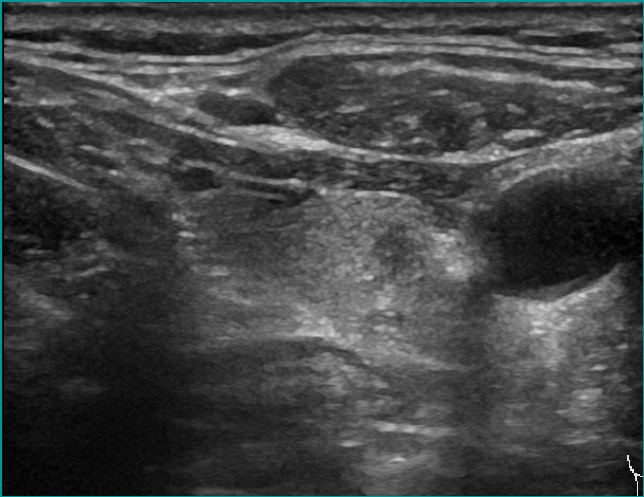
Ultrasound of the thyroid gland.
Image 1: Grey-scale, transverse.
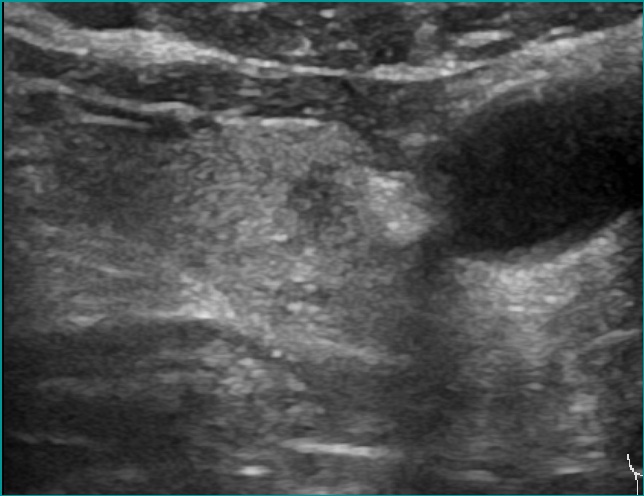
Image 2: Grey-scale.
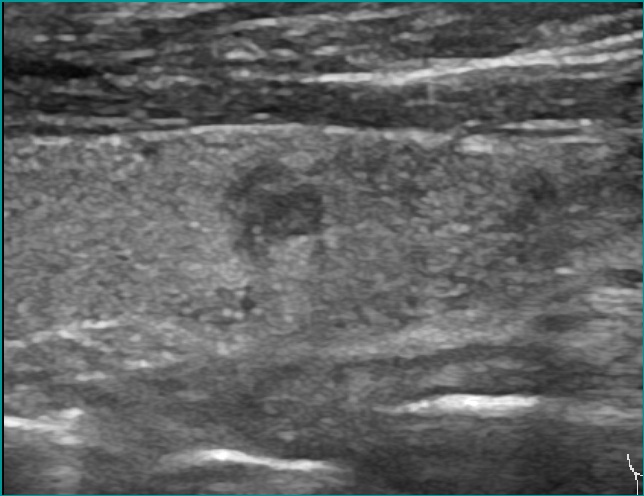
Image 3: Grey-scale.
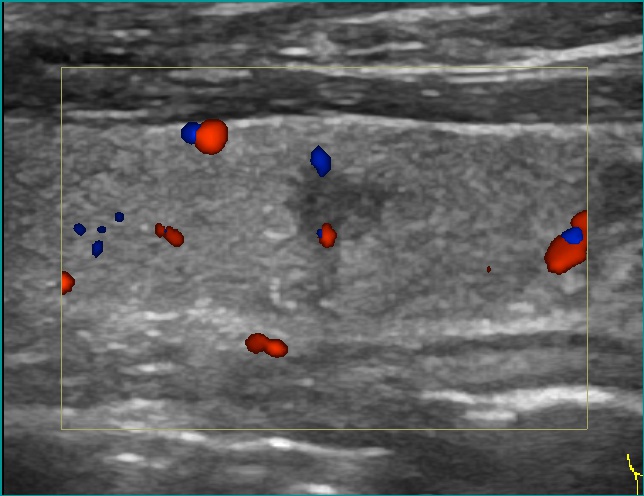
Image 4: Colour flow Doppler, longitudinal.
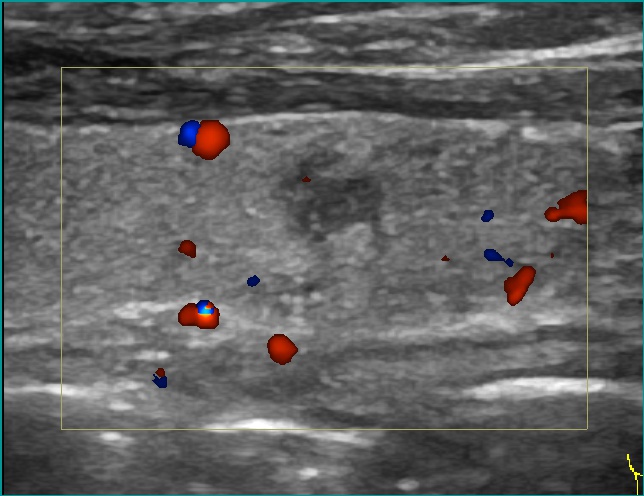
Image 5: Colour flow Doppler, longitudinal.
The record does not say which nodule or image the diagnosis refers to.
The patient had thyroid surgery, and histology showed a malignant tumour.